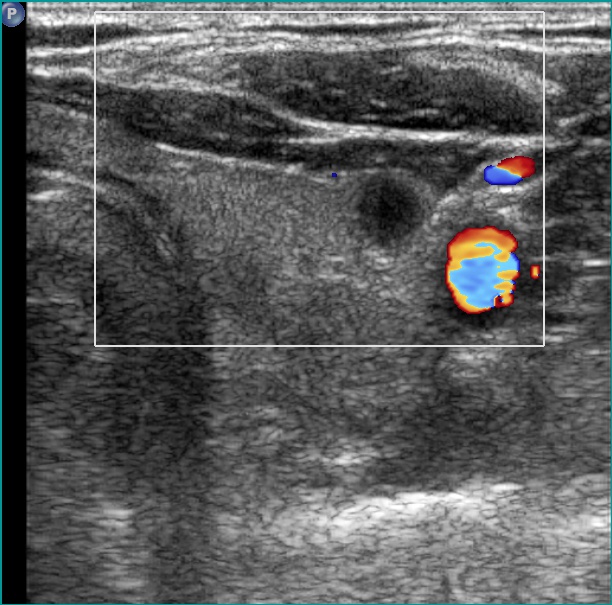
Neck ultrasound for thyroid disease.
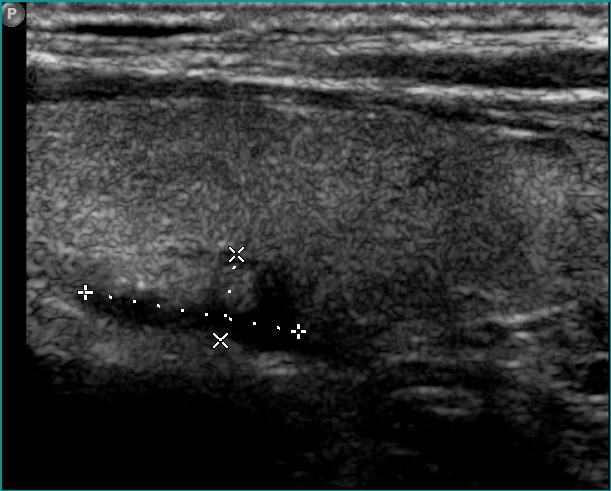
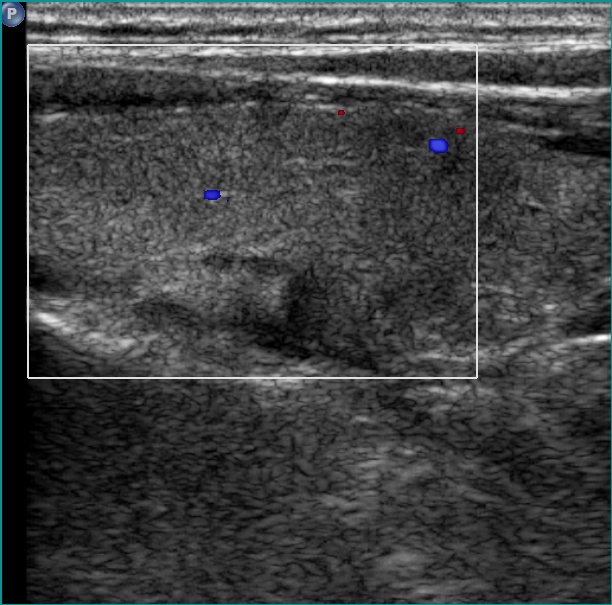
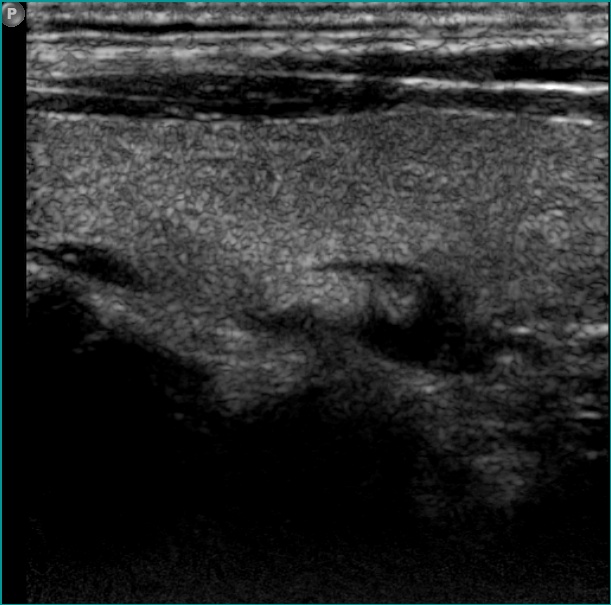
B-mode: images 2 and 4. Colour Doppler: image 1. Doppler mode: image 3. Transverse: image 1. Longitudinal: image 2. Calipers are placed on image 2.
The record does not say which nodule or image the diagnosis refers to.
Pathology after thyroid surgery: benign.